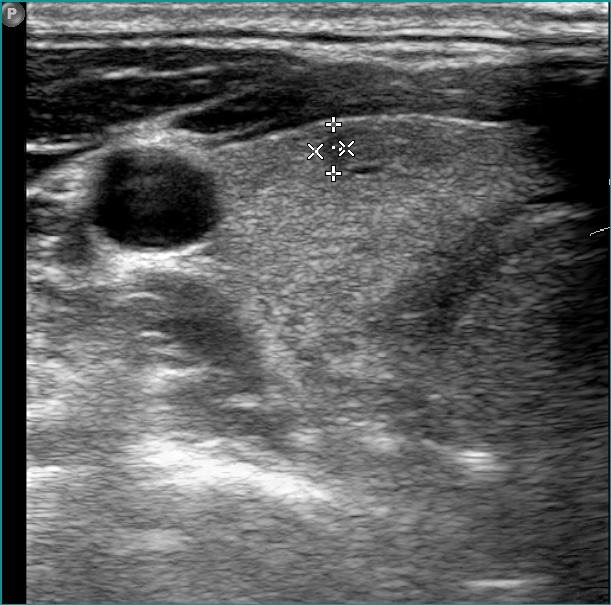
Thyroid and neck sonography.
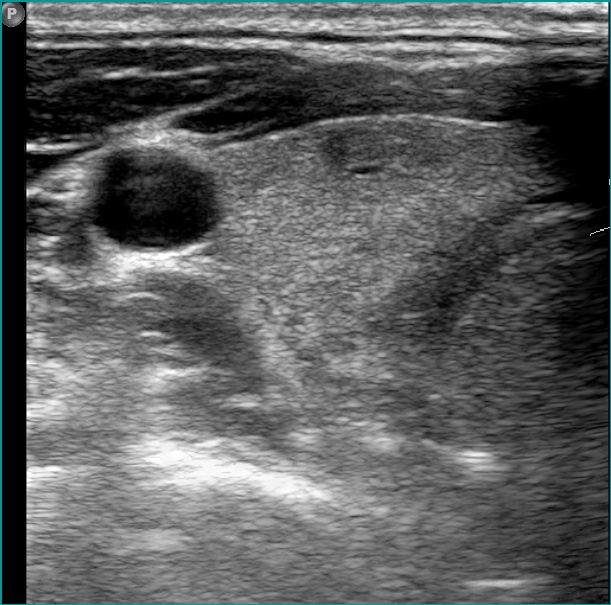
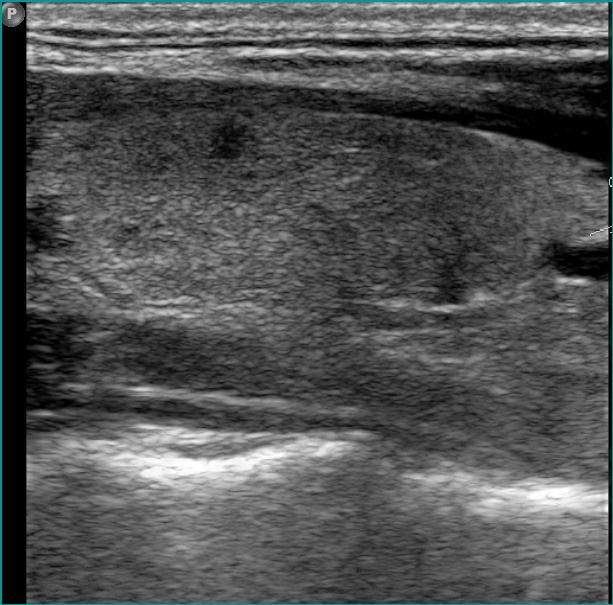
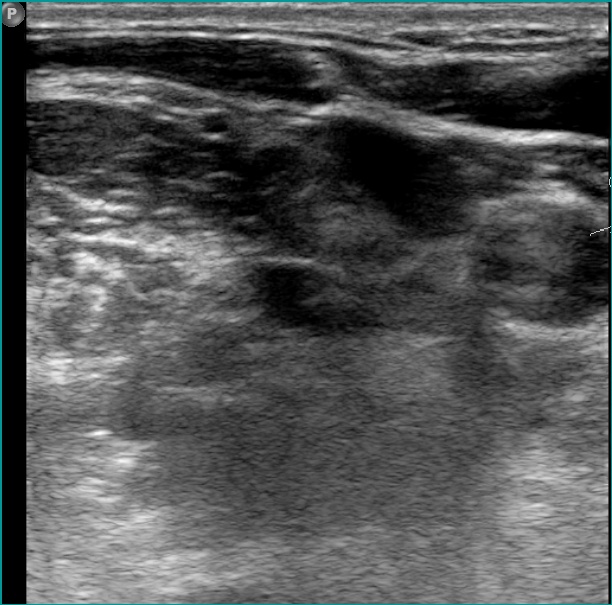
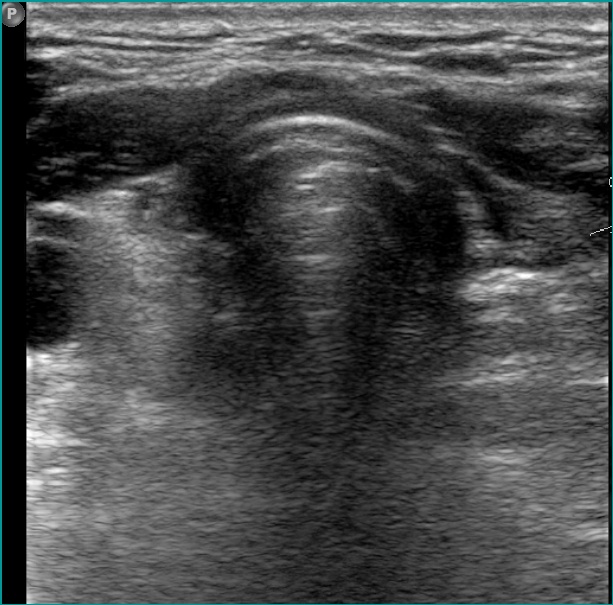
B-mode: all images. Transverse: images 1, 2 and 5. Longitudinal: image 3. Calipers are placed on image 1.
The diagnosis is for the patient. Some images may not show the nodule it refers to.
The patient had thyroid surgery, and histology showed a malignant tumour.